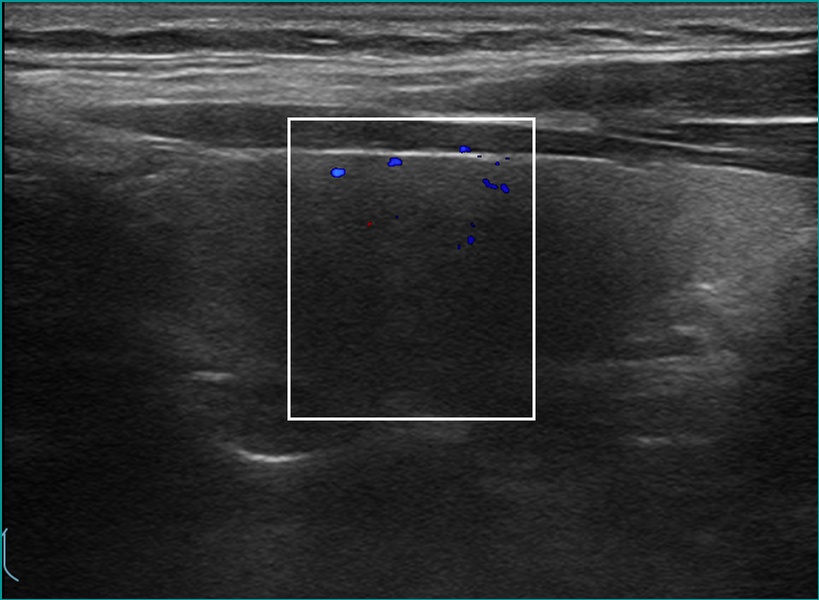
Thyroid sonography.
Image 1: Doppler.
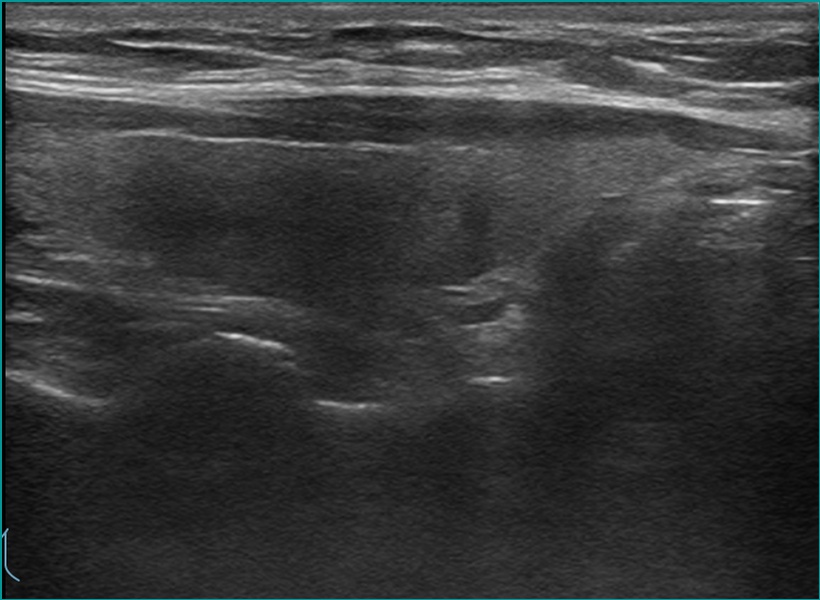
Image 2: B-mode.
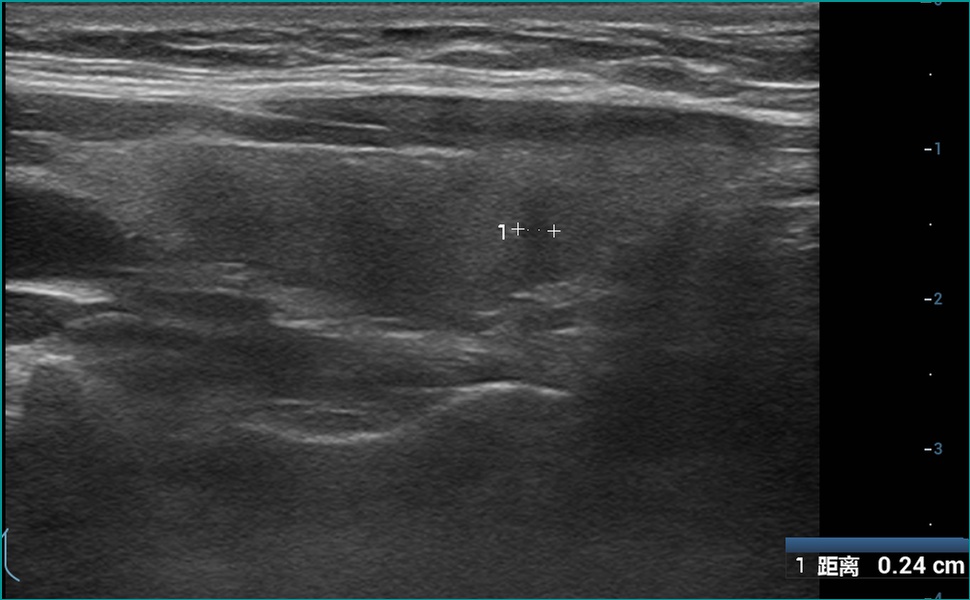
Image 3: B-mode, longitudinal, with calipers.
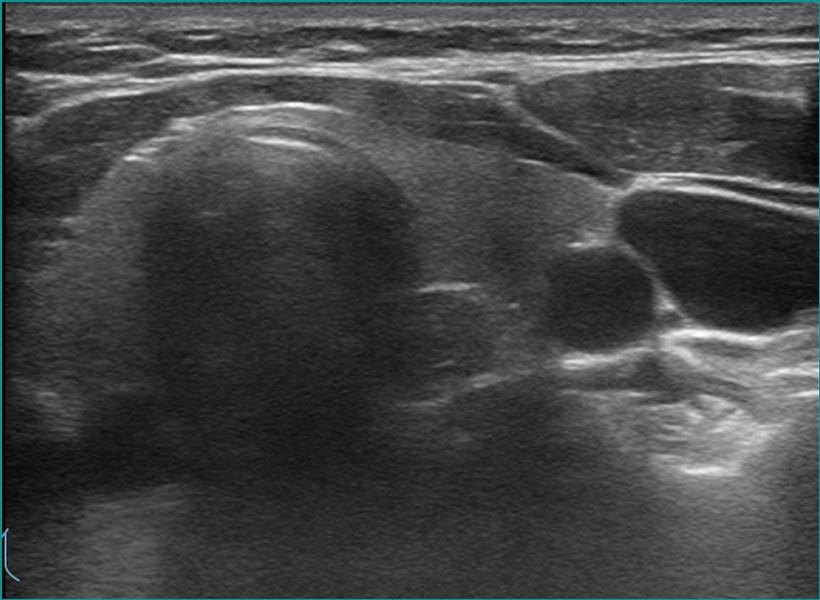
Image 4: B-mode, transverse.
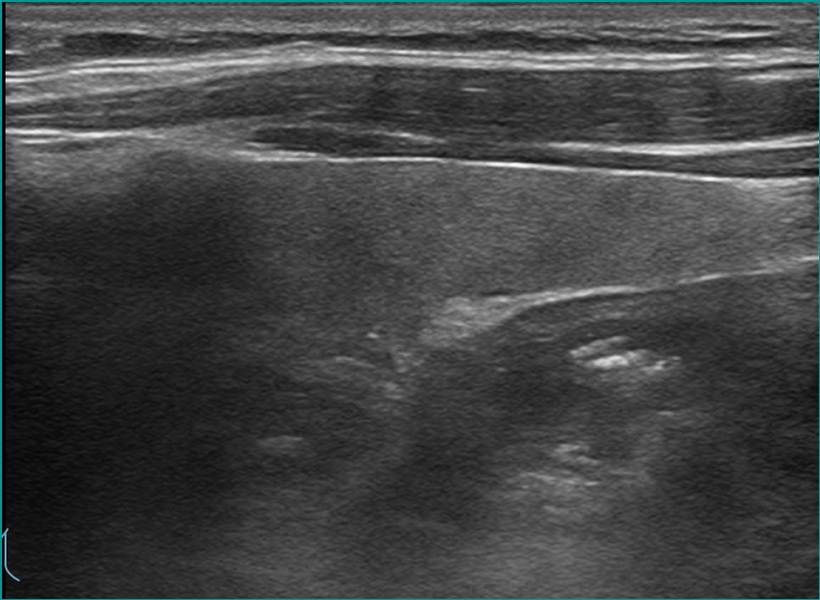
Image 5: B-mode, longitudinal.
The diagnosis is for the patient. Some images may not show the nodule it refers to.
Surgical histology: malignant.